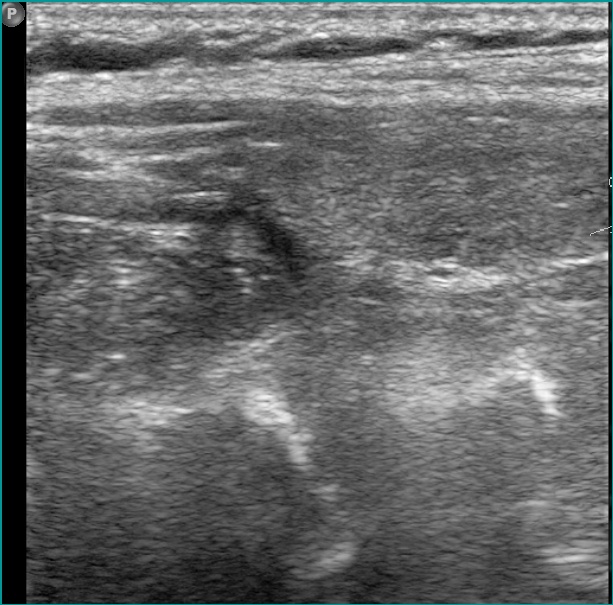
Thyroid ultrasound examination.
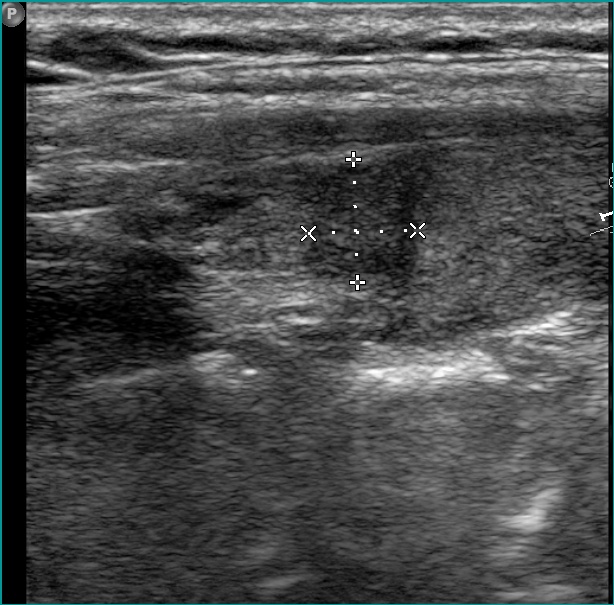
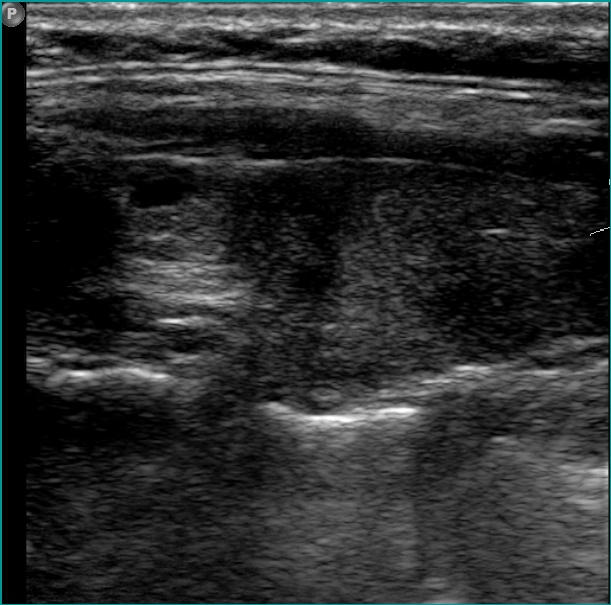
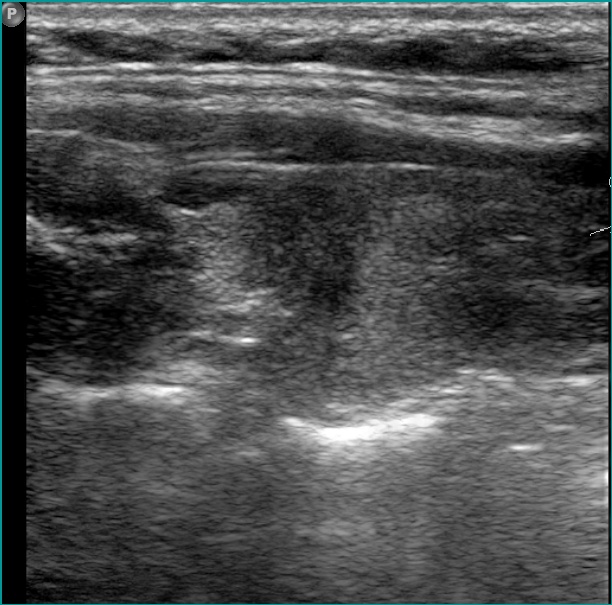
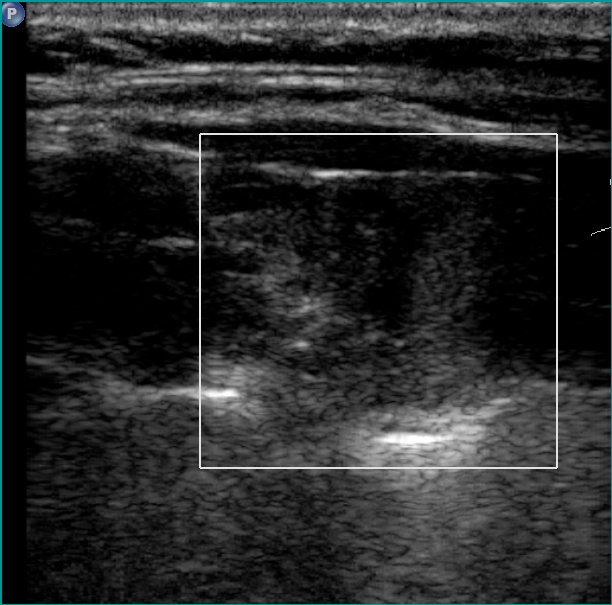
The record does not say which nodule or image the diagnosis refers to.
{"images": [{"image": 1, "mode": "B-mode", "plane": null, "calipers": false}, {"image": 2, "mode": "B-mode", "plane": null, "calipers": true}, {"image": 3, "mode": "B-mode", "plane": null, "calipers": false}, {"image": 4, "mode": "B-mode", "plane": null, "calipers": false}, {"image": 5, "mode": "Doppler", "plane": null, "calipers": false}], "surgical_pathology": "malignant"}